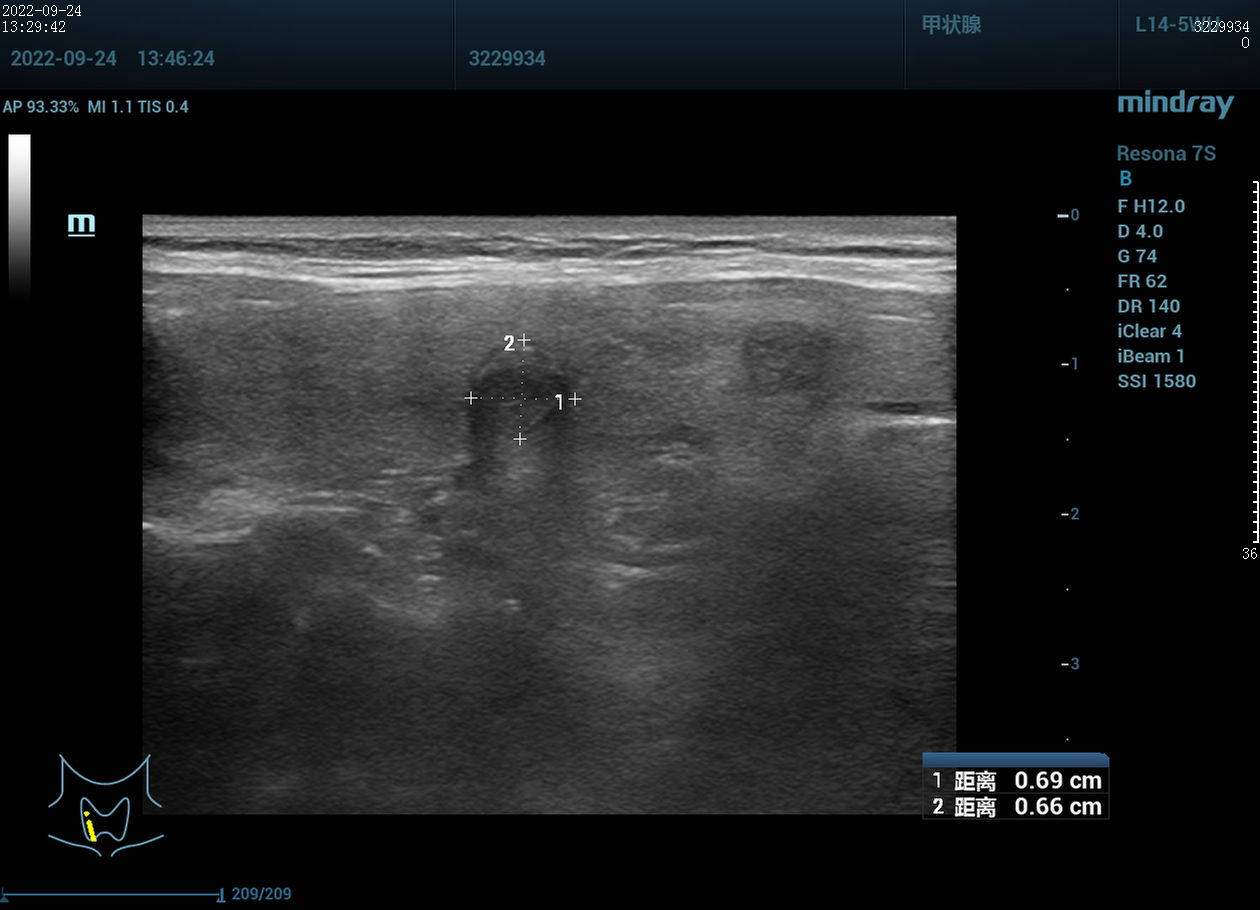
Thyroid ultrasound examination, with neck views.
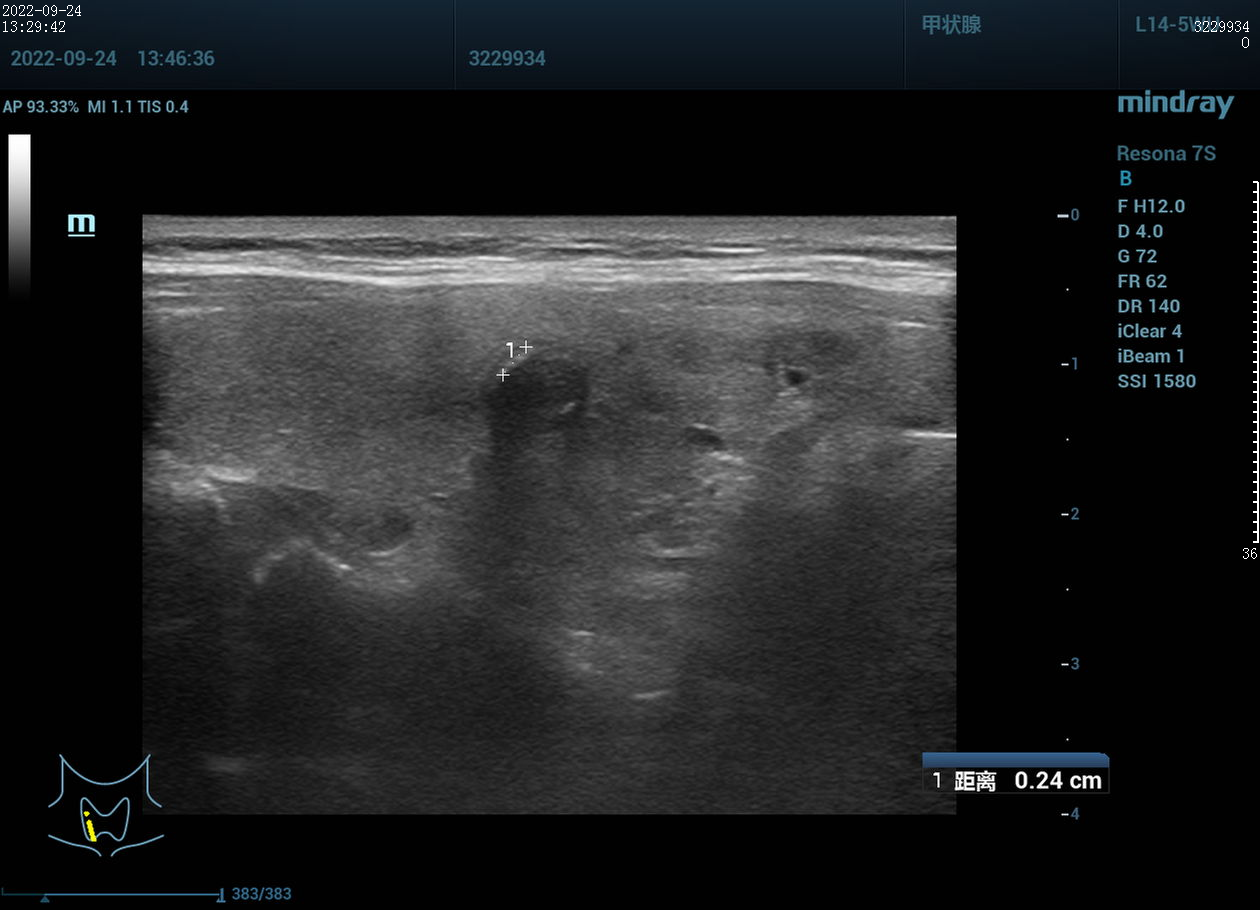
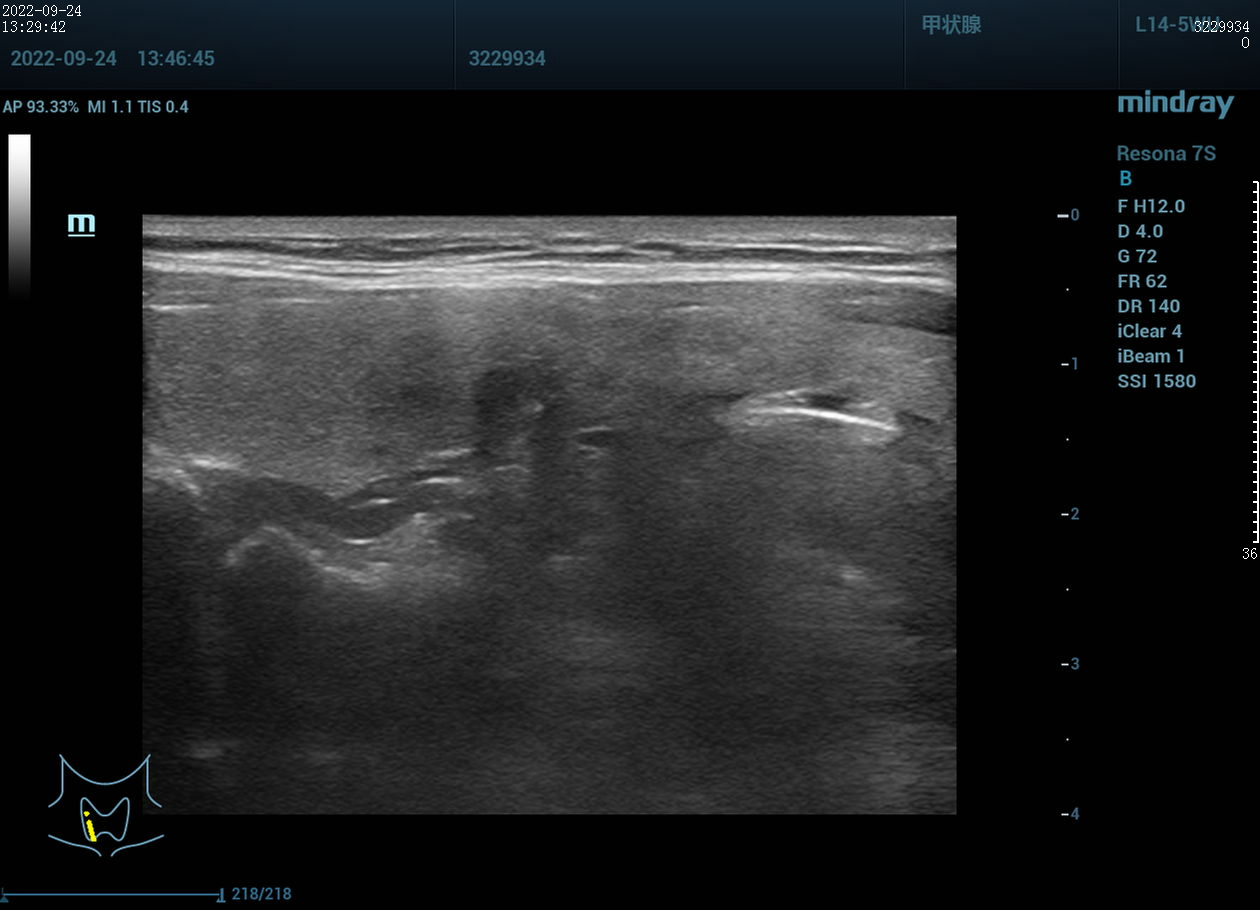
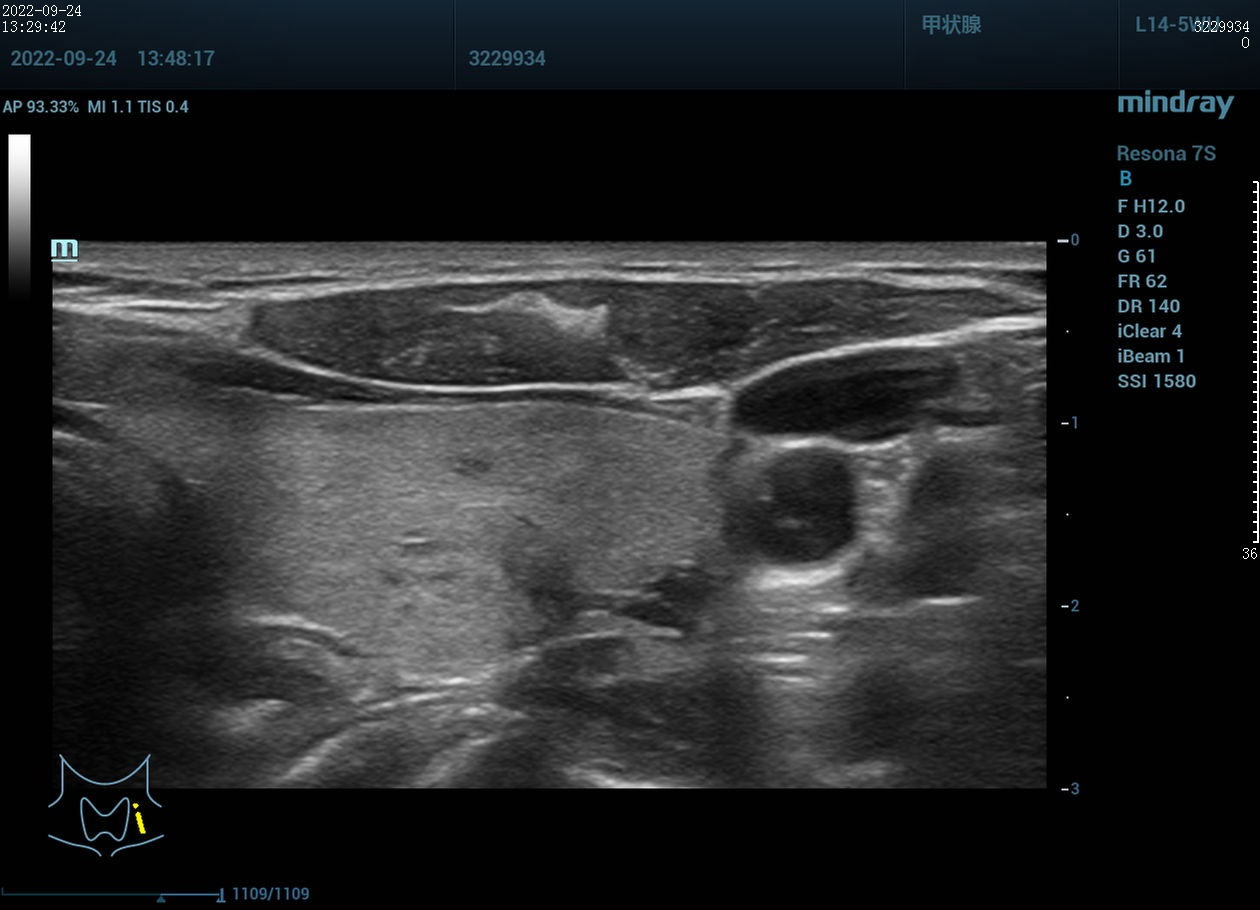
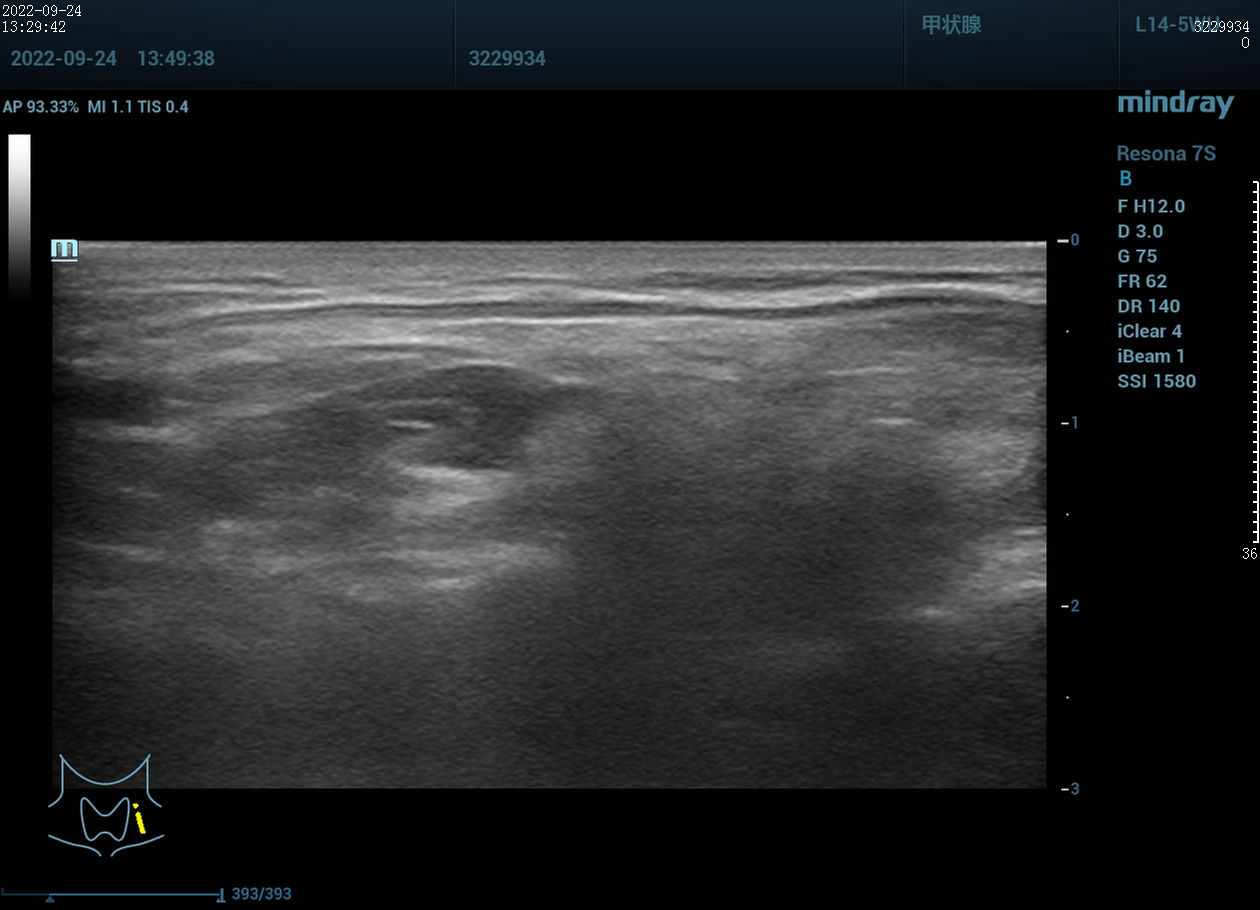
Grey-scale: all images. Longitudinal: images 1, 2 and 3. Calipers on images 1 and 2.
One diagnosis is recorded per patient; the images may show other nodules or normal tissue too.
Pathology outcome: malignant.